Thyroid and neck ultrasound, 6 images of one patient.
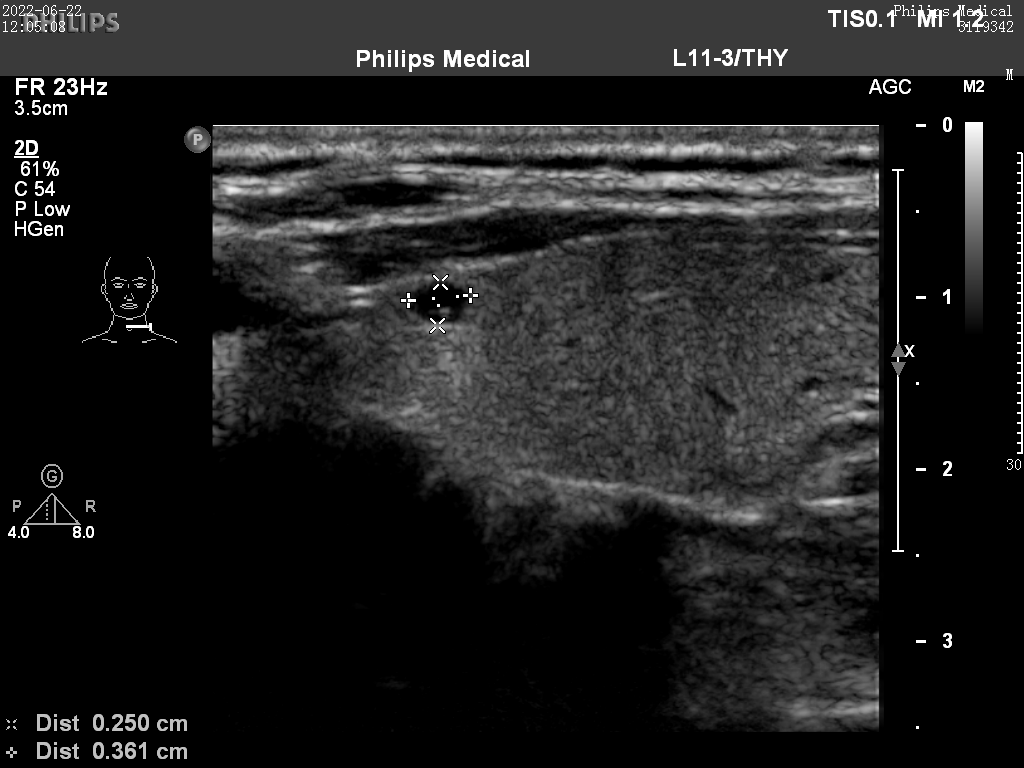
Image 1: Grey-scale, with calipers.
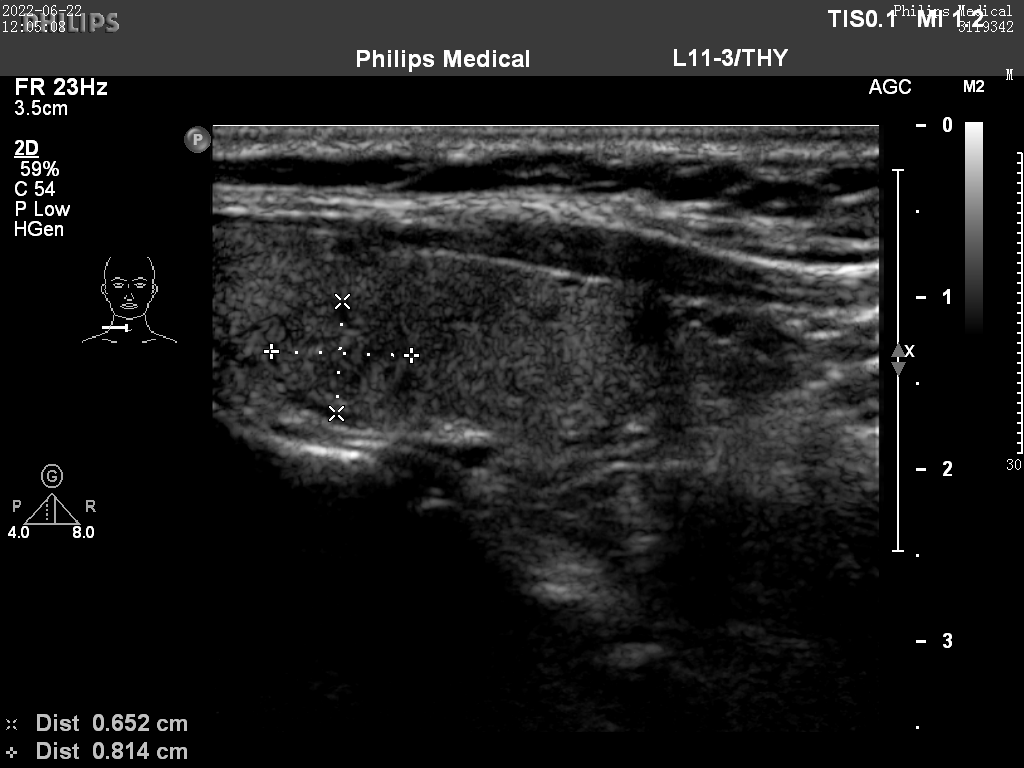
Image 2: Grey-scale, with calipers.
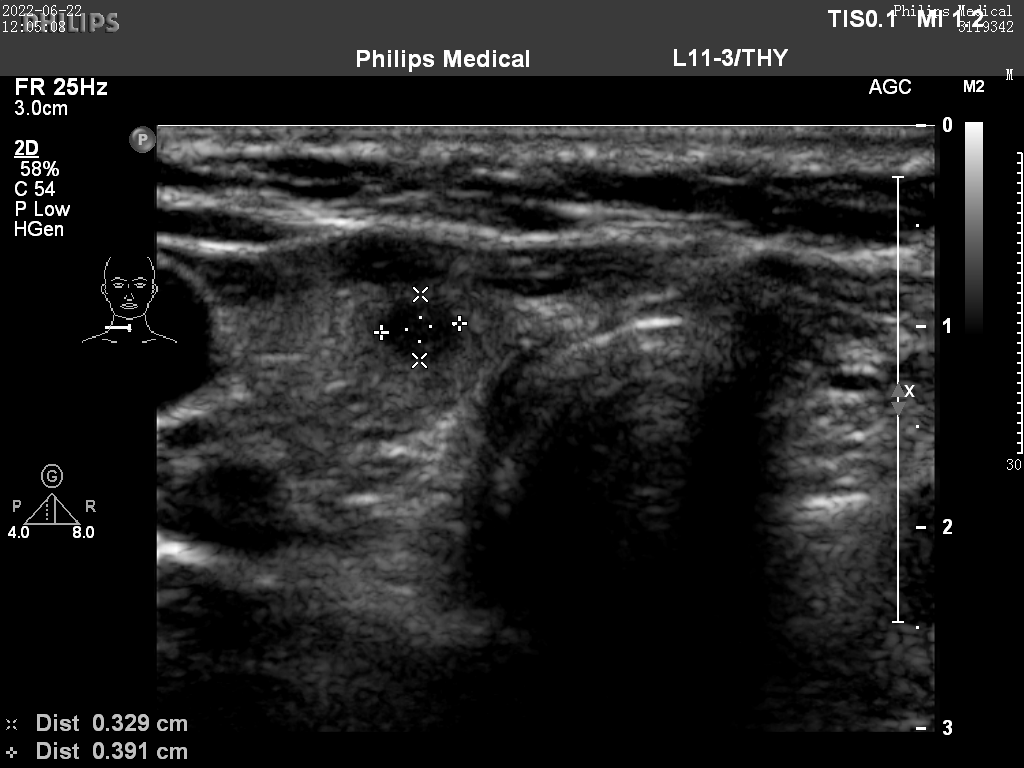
Image 3: Grey-scale, transverse, with calipers.
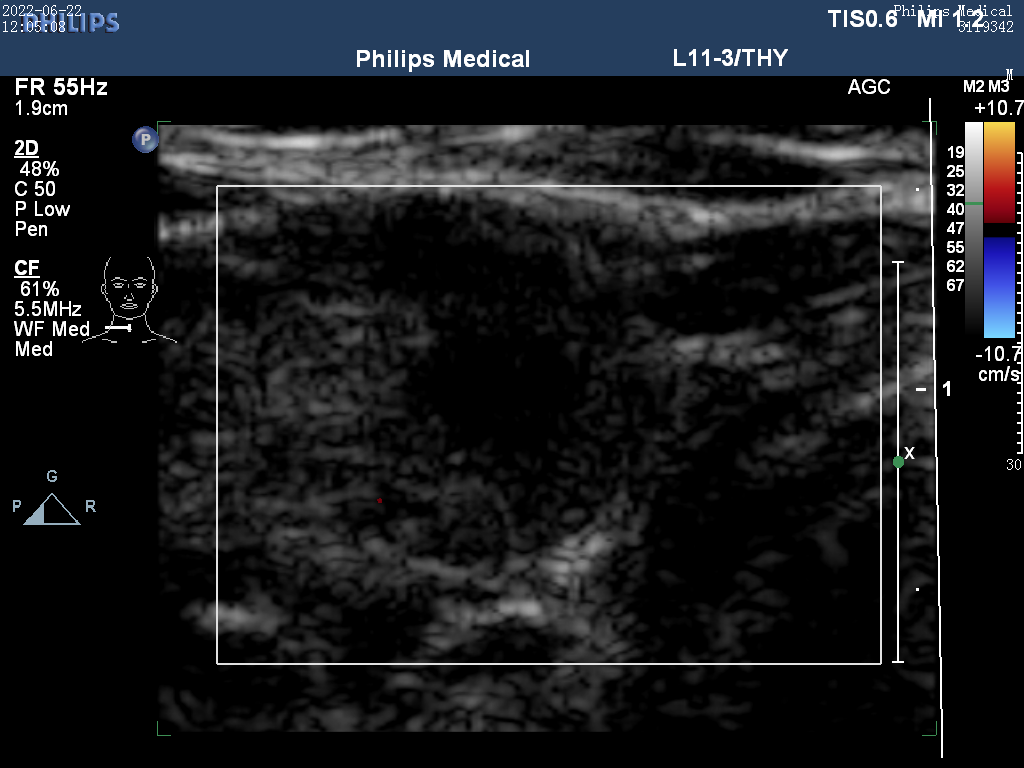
Image 4: Colour flow Doppler.
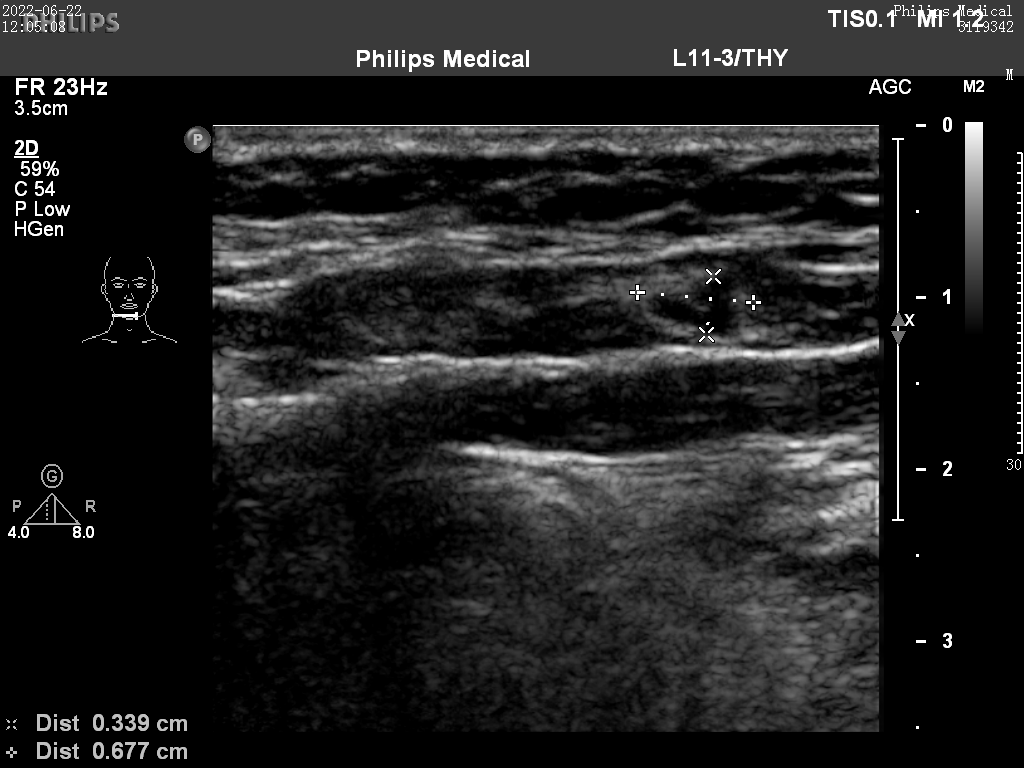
Image 5: Grey-scale, with calipers.
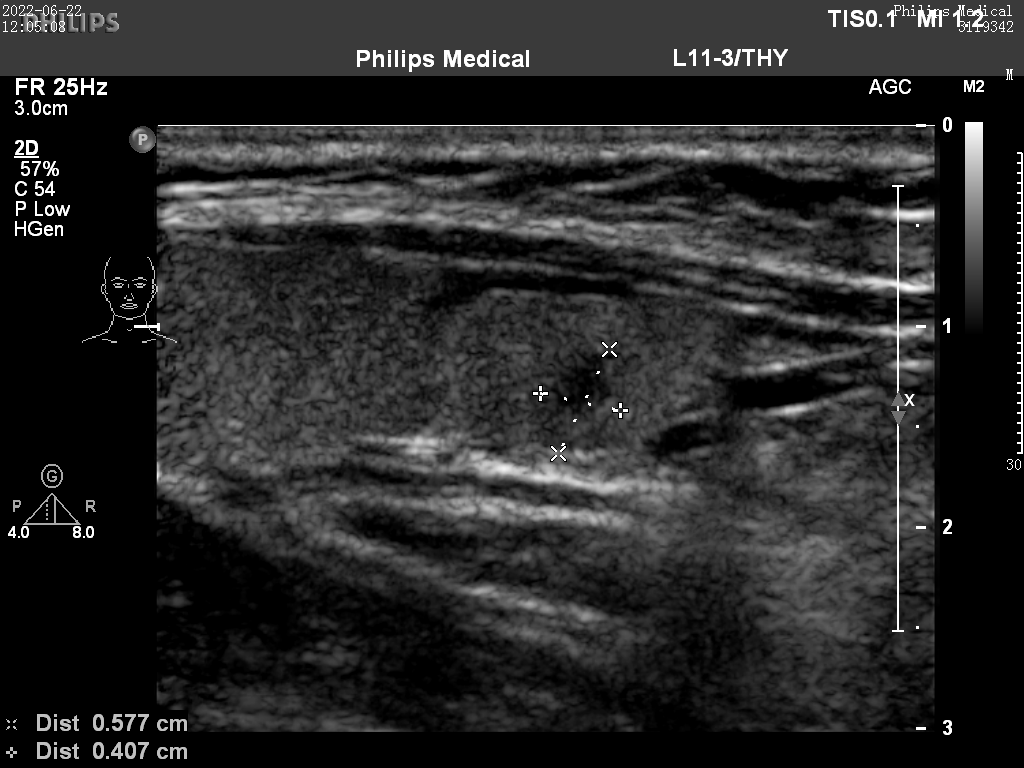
Image 6: Grey-scale, with calipers.
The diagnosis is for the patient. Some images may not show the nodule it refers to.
Final histological diagnosis after thyroidectomy: benign.